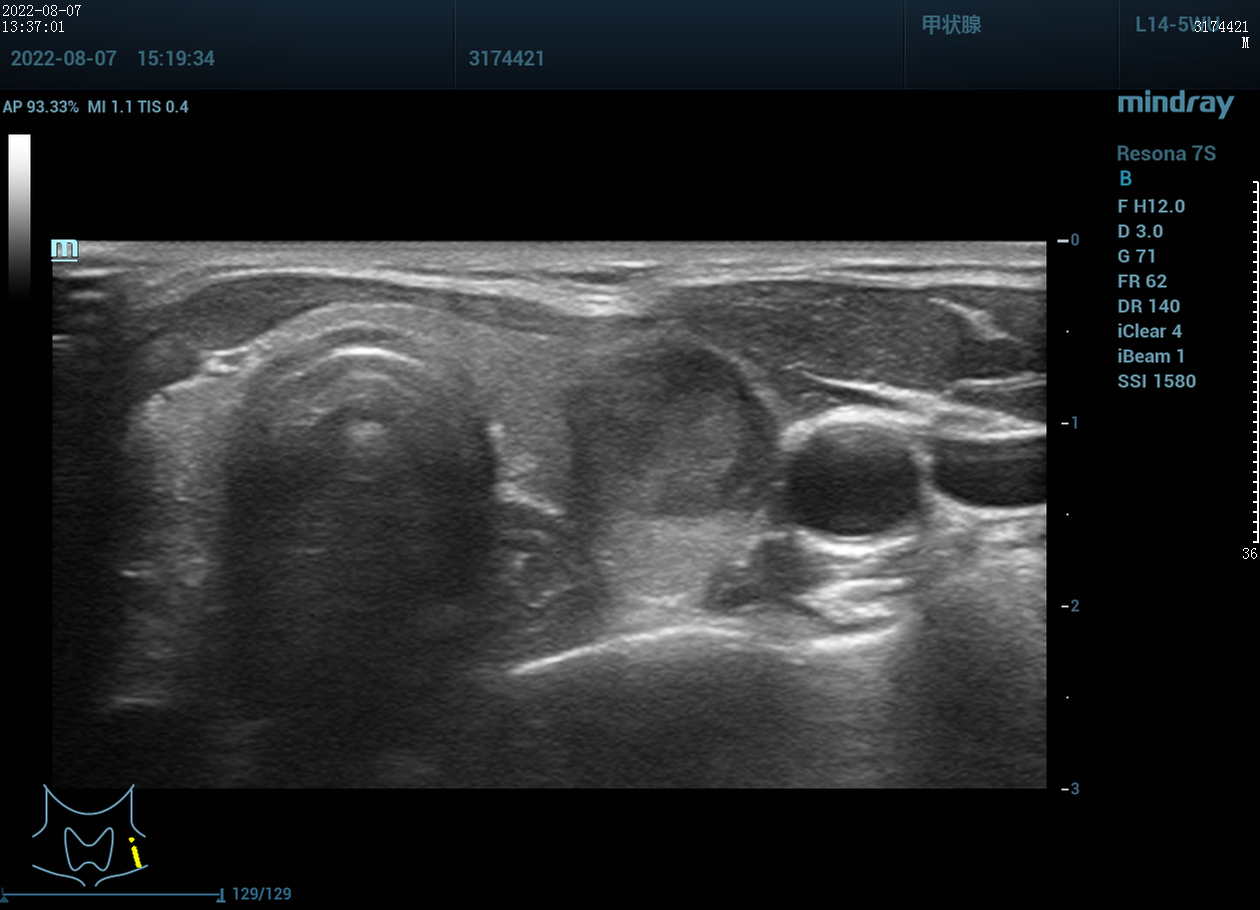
Thyroid sonography.
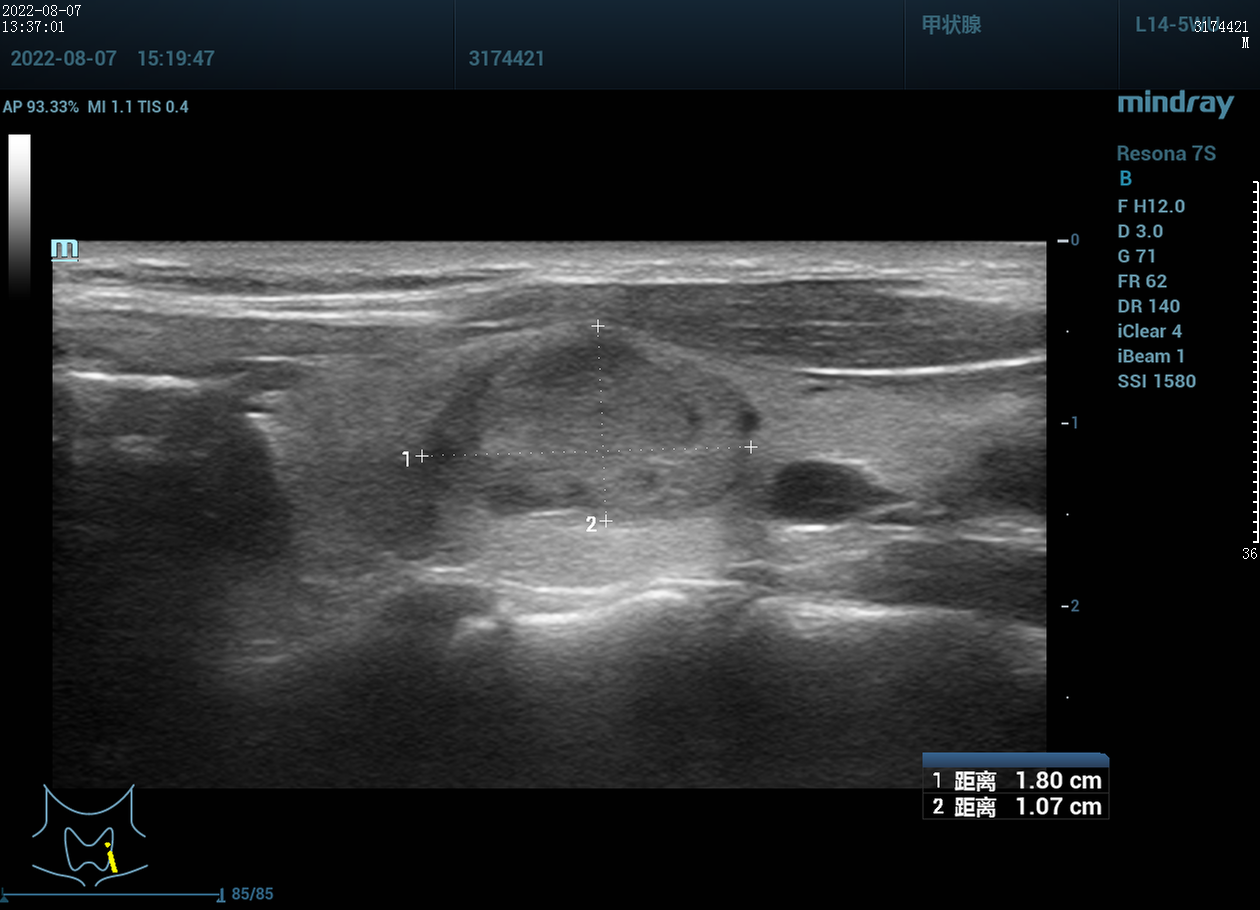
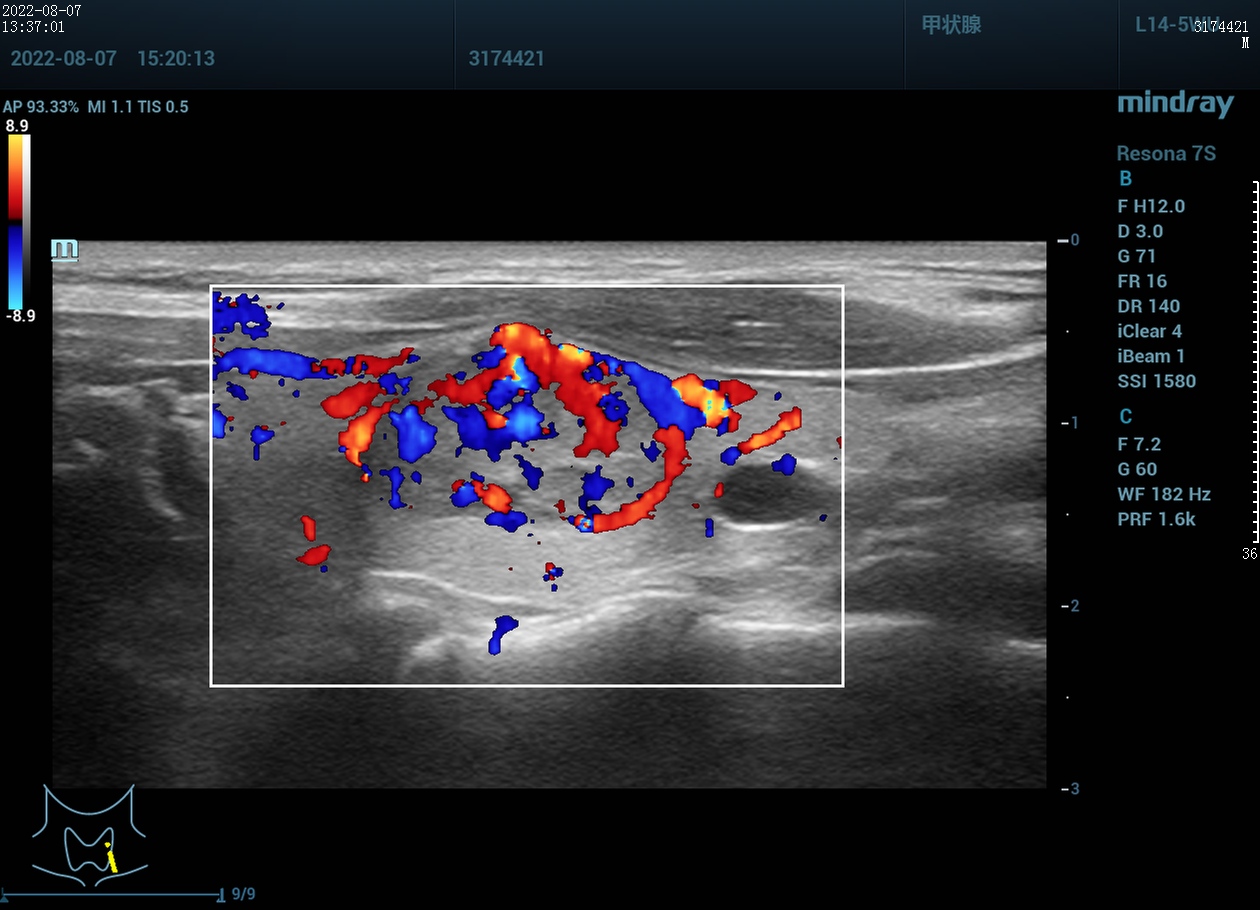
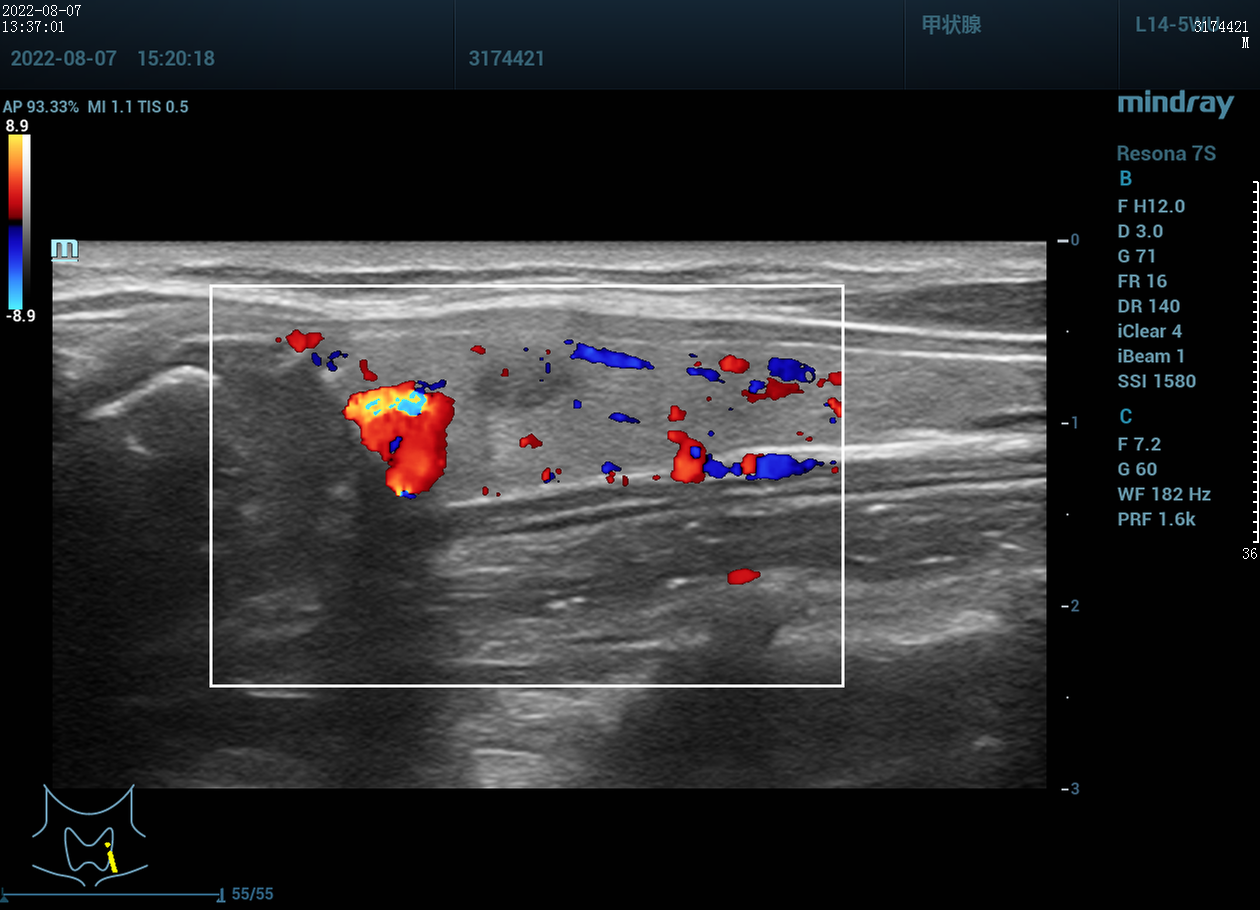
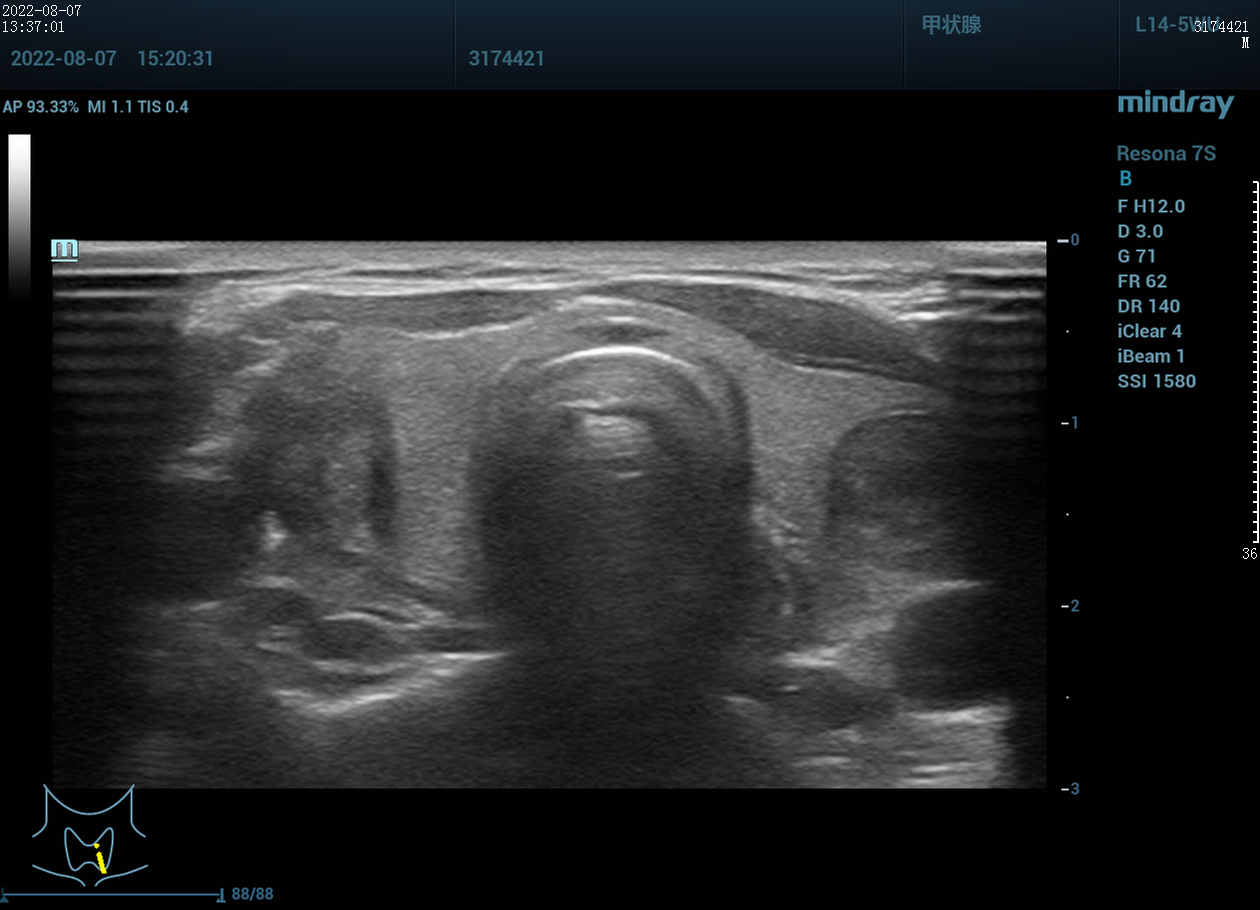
B-mode: images 1, 2 and 5. Colour Doppler: images 3 and 4. Transverse: images 1 and 5. Longitudinal: image 4. Calipers on image 2.
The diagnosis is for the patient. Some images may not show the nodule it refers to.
Histology (surgical specimen): malignant.